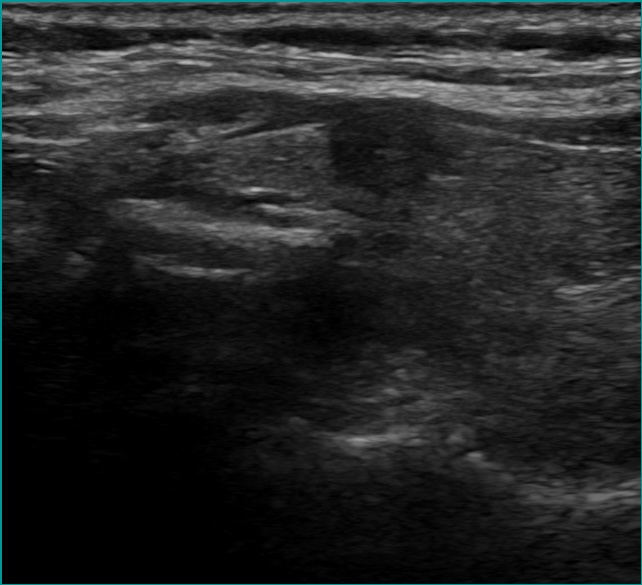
Ultrasound of the thyroid and neck.
Image 1: B-mode.
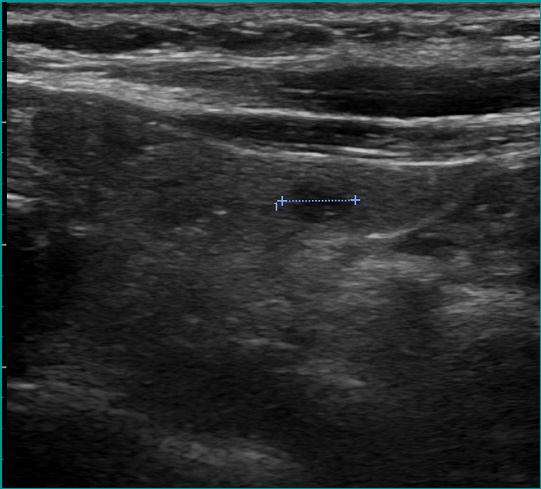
Image 2: B-mode, with calipers.
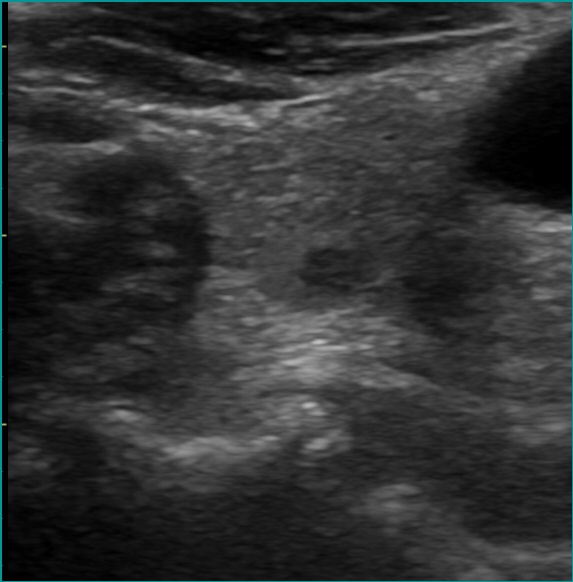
Image 3: B-mode.
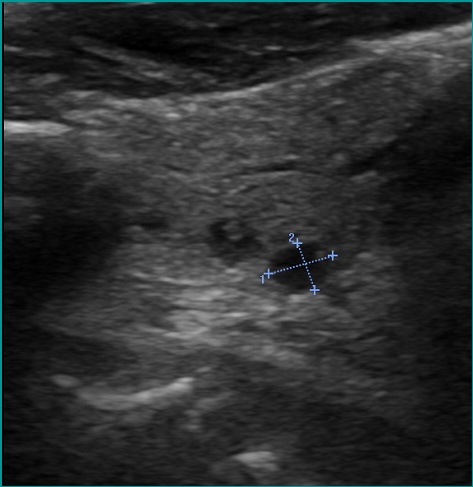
Image 4: B-mode, with calipers.
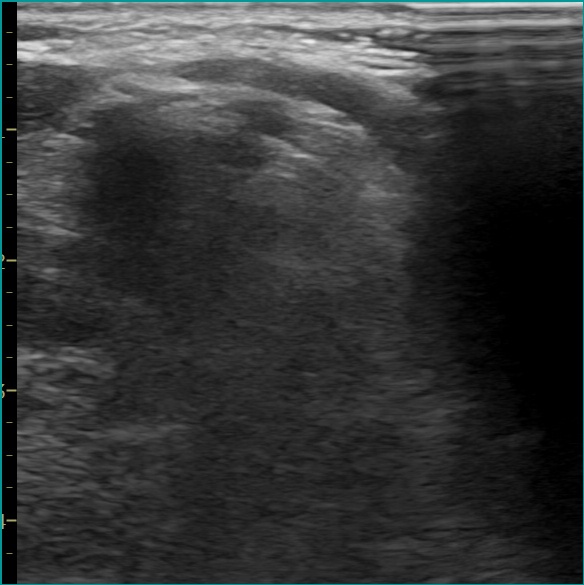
Image 5: B-mode.
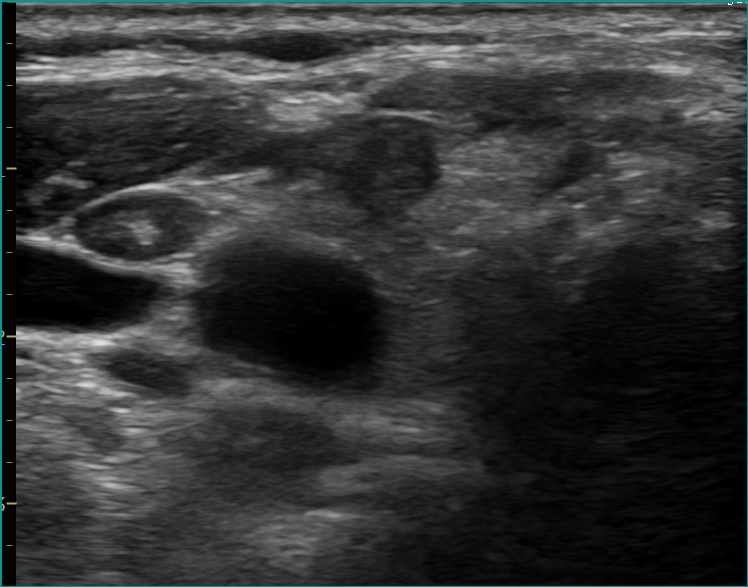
Image 6: B-mode.
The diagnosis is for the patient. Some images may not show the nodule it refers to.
The thyroid tissue removed at surgery was malignant on histology.